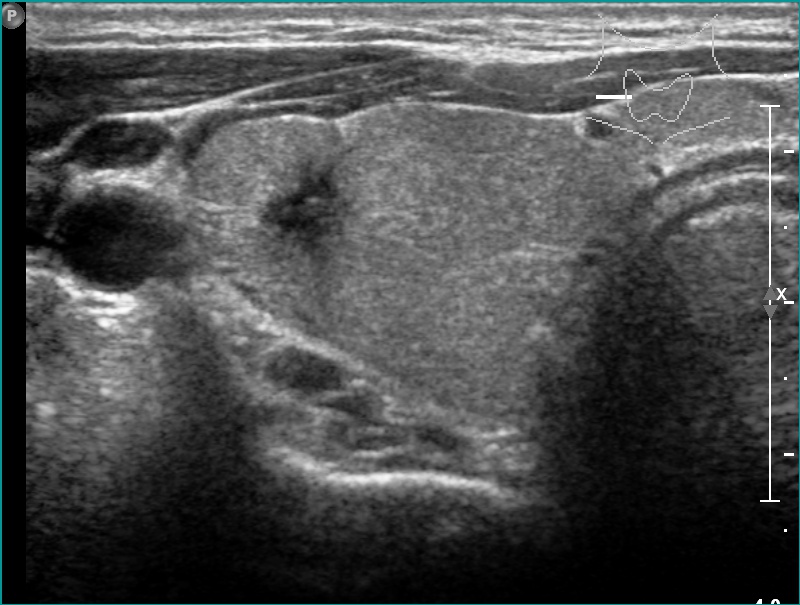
Thyroid ultrasound examination, with neck views.
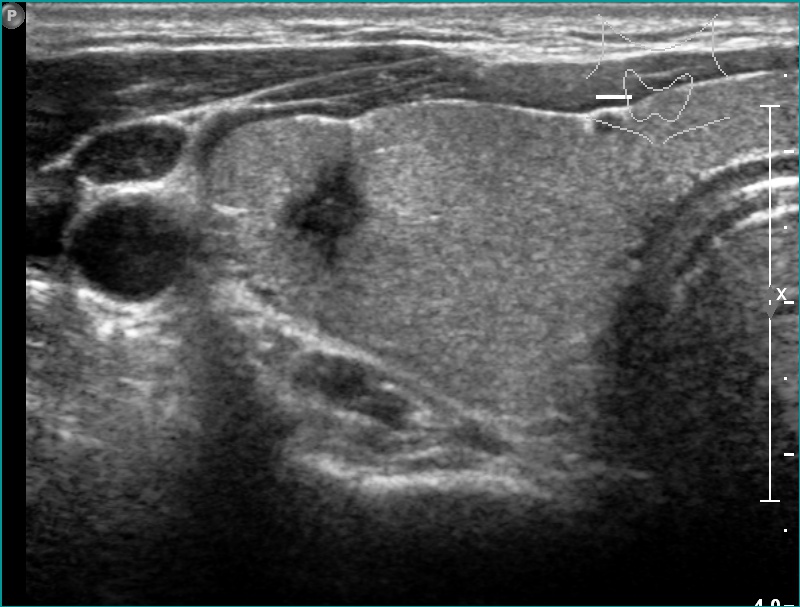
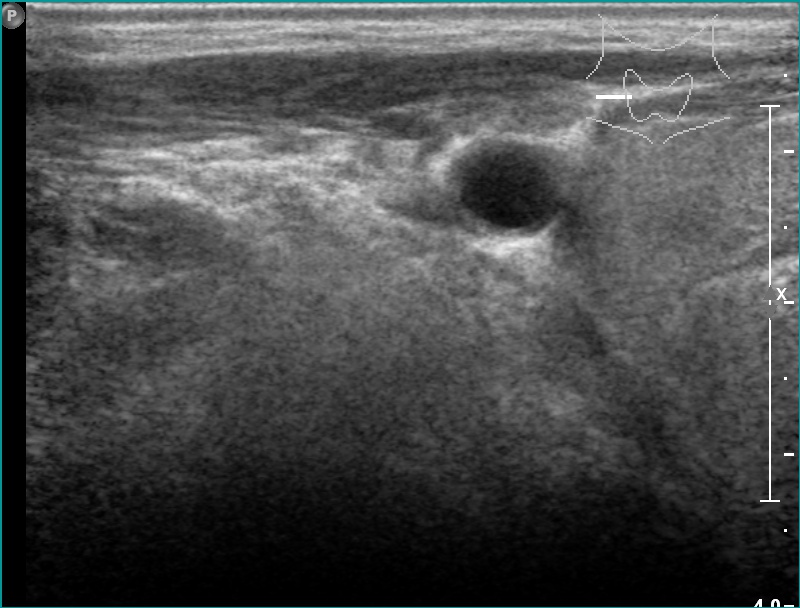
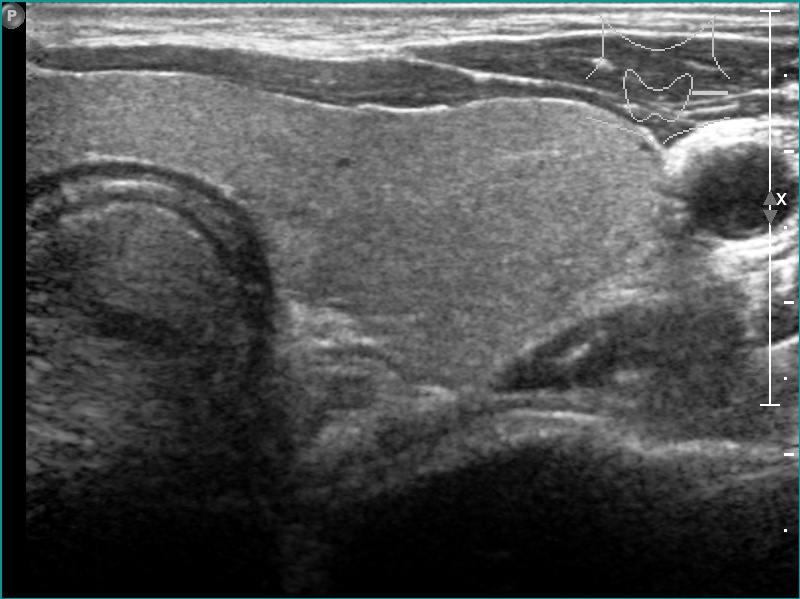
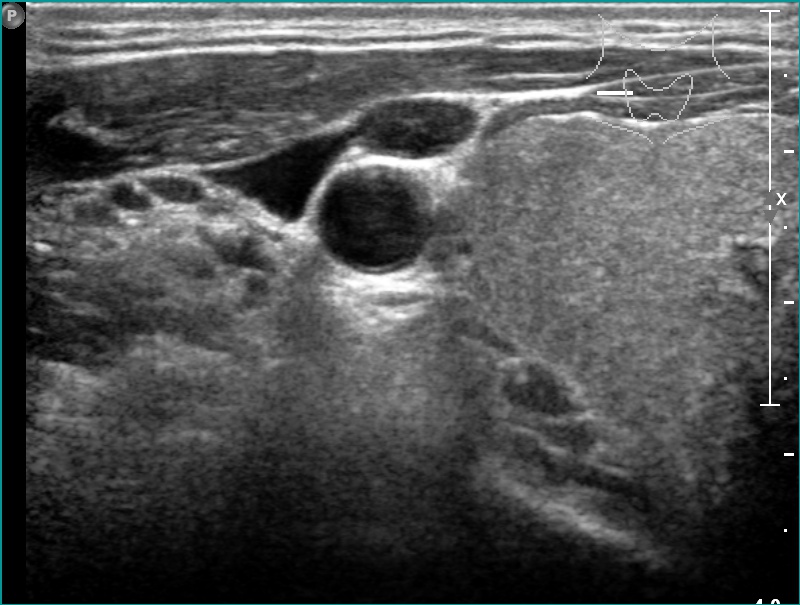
Grey-scale: all images. Transverse: images 1, 2, 4 and 5. No calipers are shown.
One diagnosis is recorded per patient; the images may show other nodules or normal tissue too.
Histology (surgical specimen): malignant.